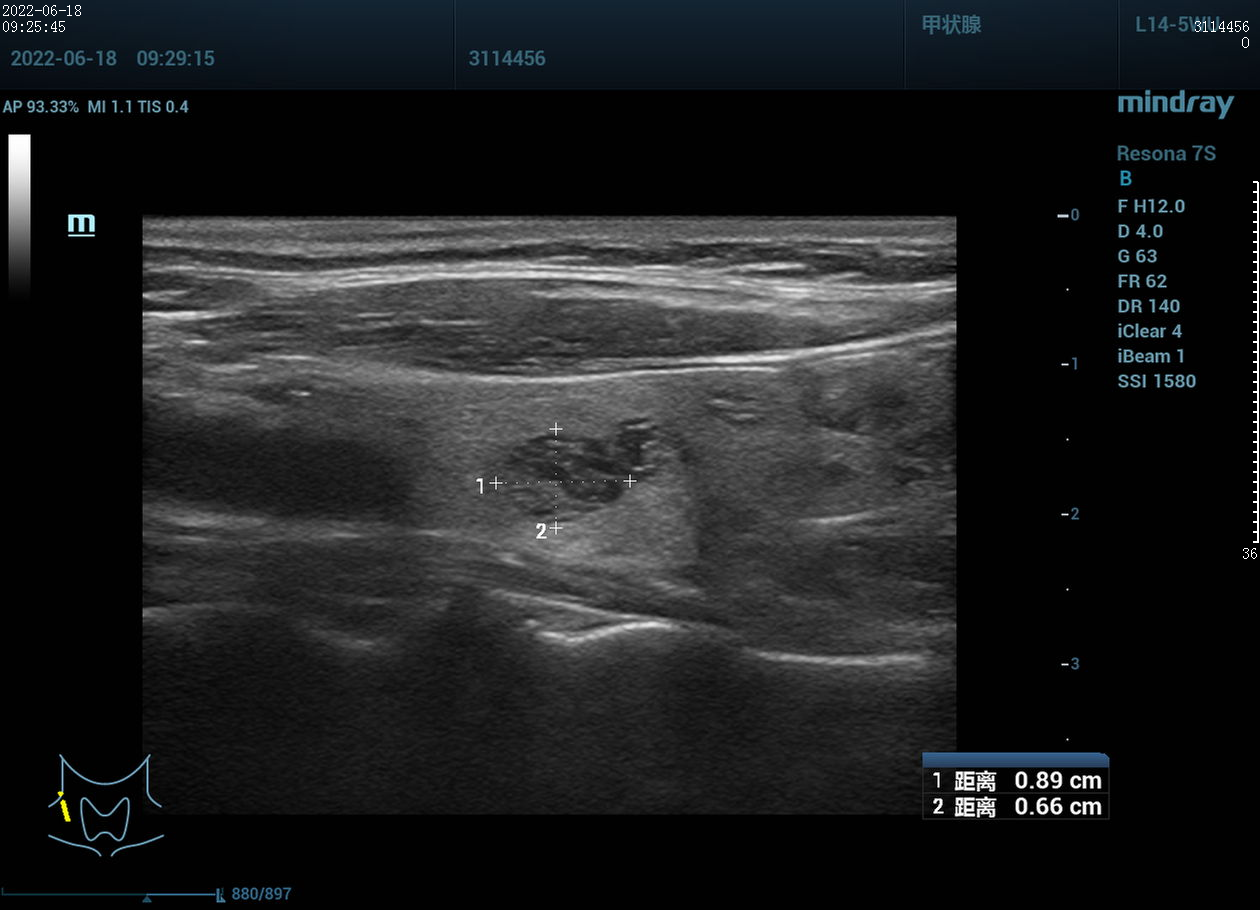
Neck ultrasound for thyroid disease.
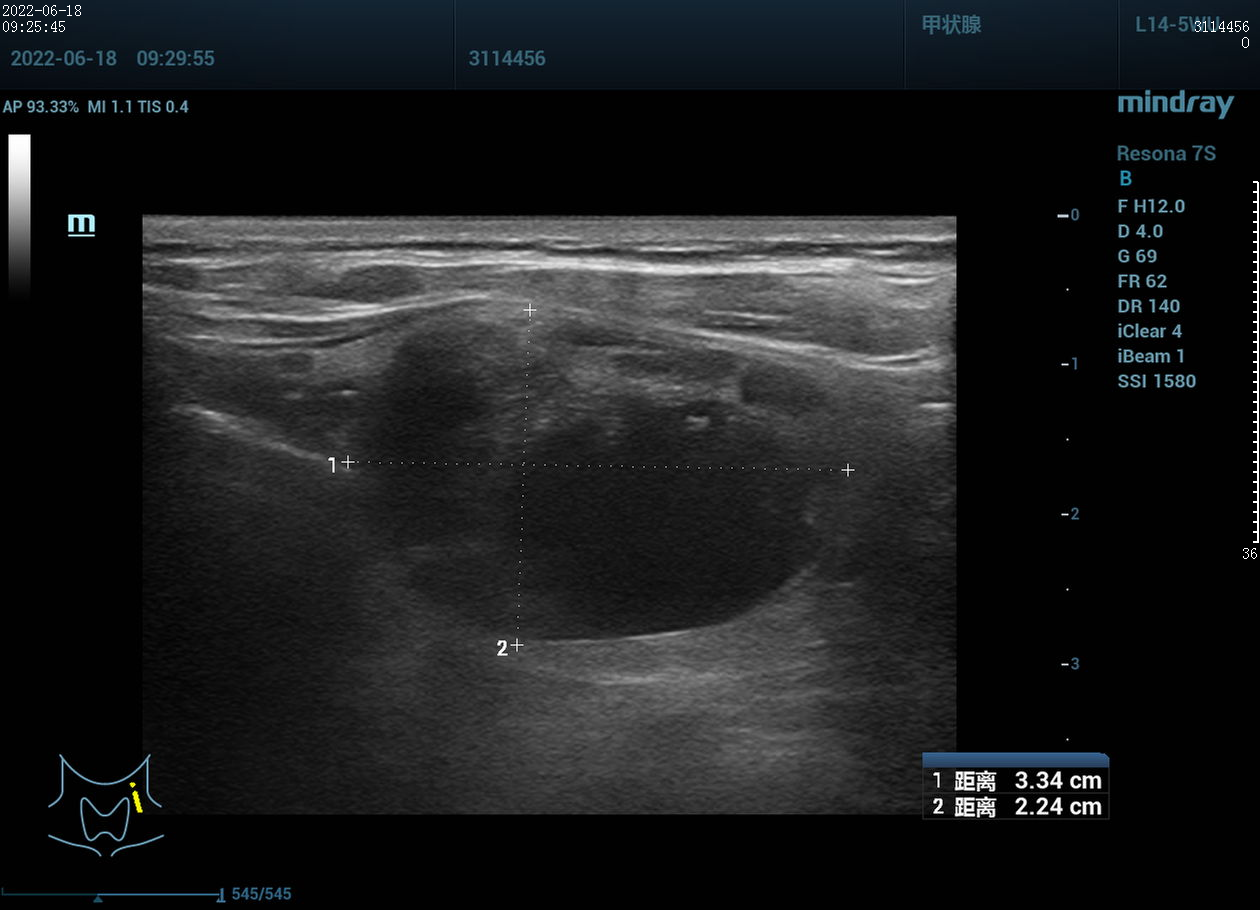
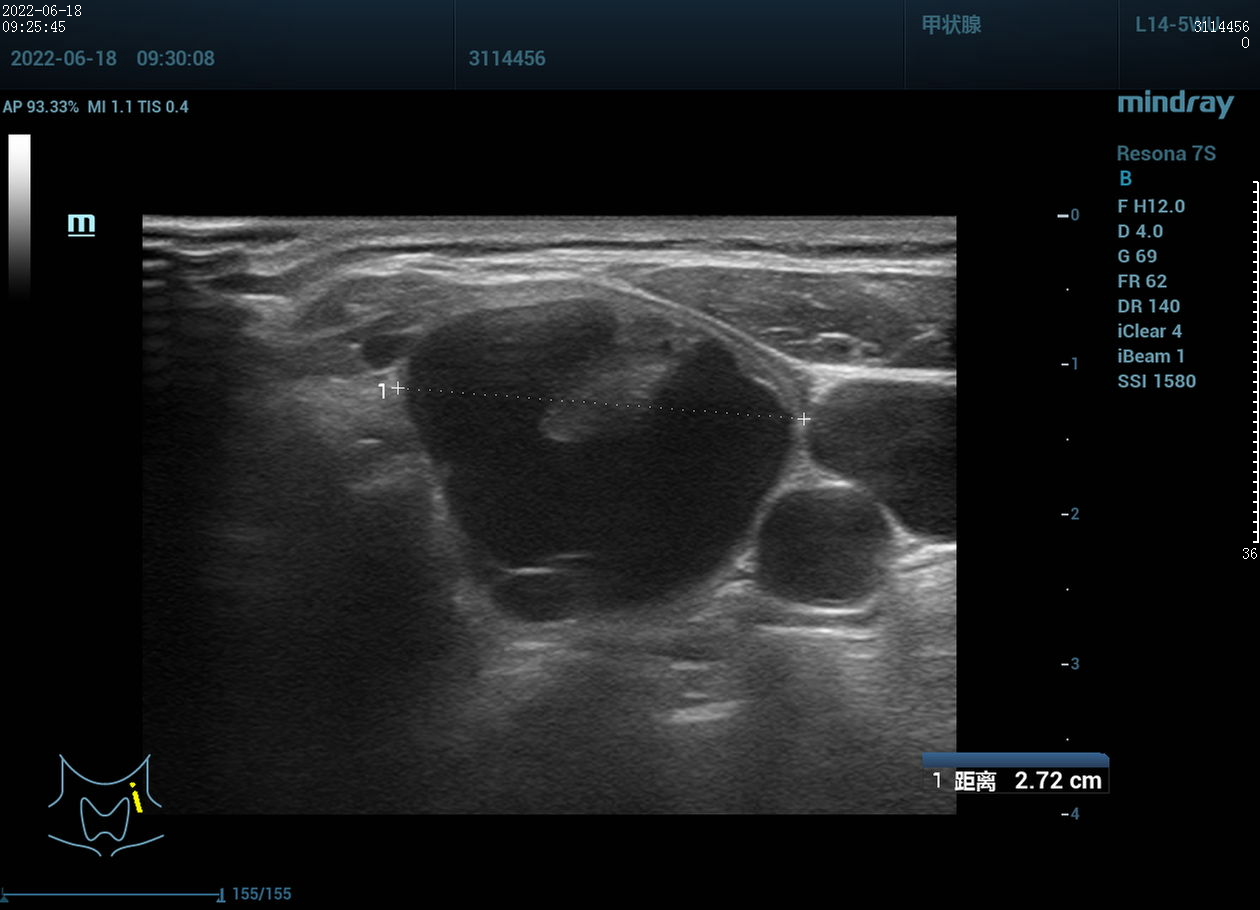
B-mode: all images. Longitudinal: image 2. Calipers are placed on all images.
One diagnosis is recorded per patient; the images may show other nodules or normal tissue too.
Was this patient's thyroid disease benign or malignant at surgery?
The patient had thyroid surgery, and histology showed benign disease.